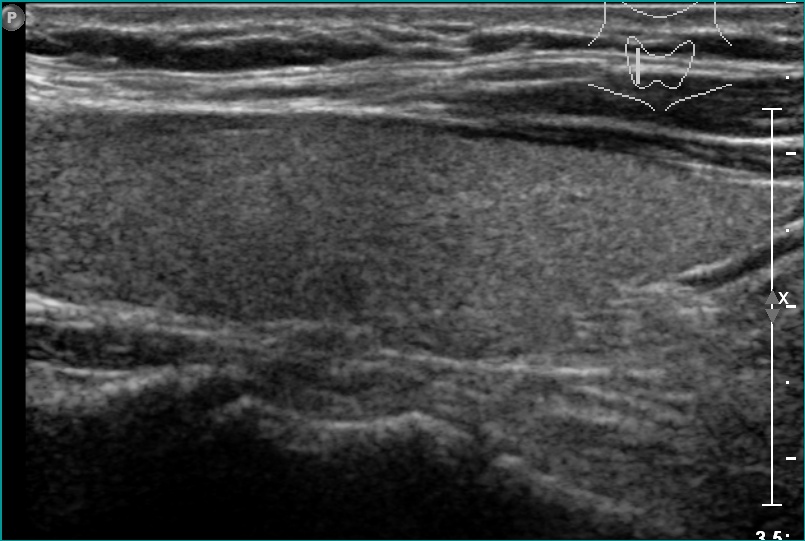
Thyroid sonography.
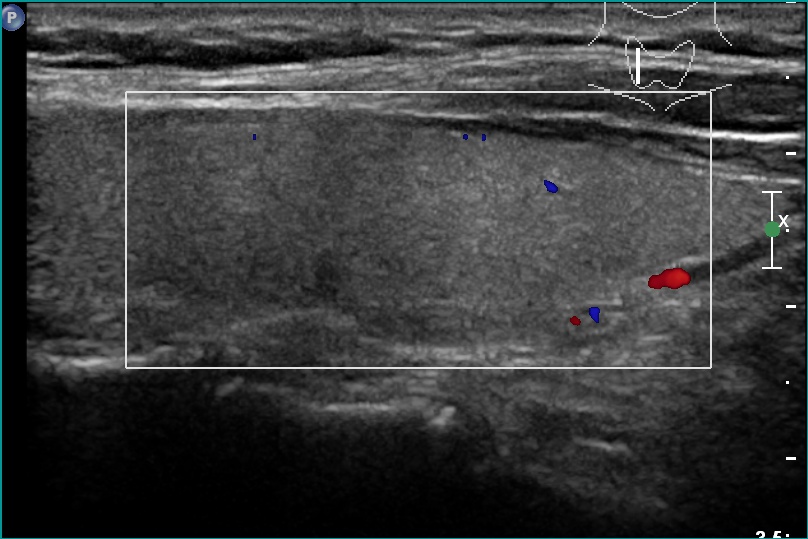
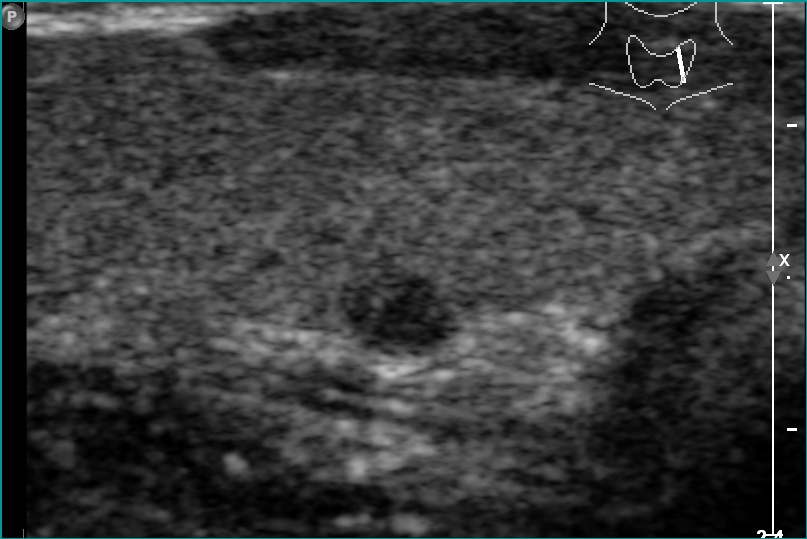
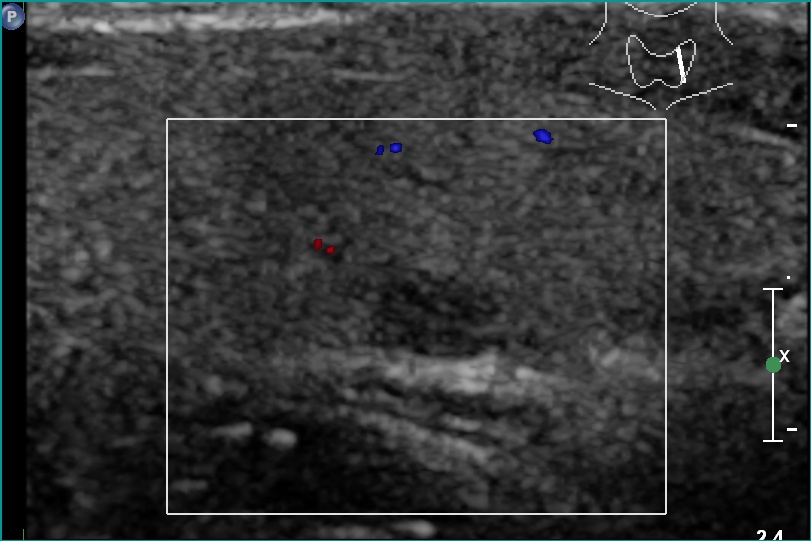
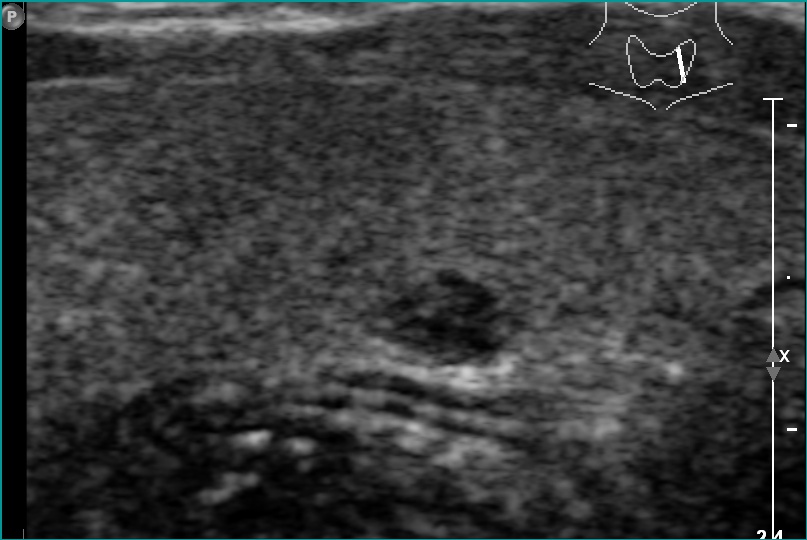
B-mode: images 1, 3 and 5. Colour Doppler: image 2. Doppler mode: image 4. Longitudinal: all images. No calipers are shown.
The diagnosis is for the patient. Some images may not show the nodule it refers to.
Pathology after thyroid surgery: benign.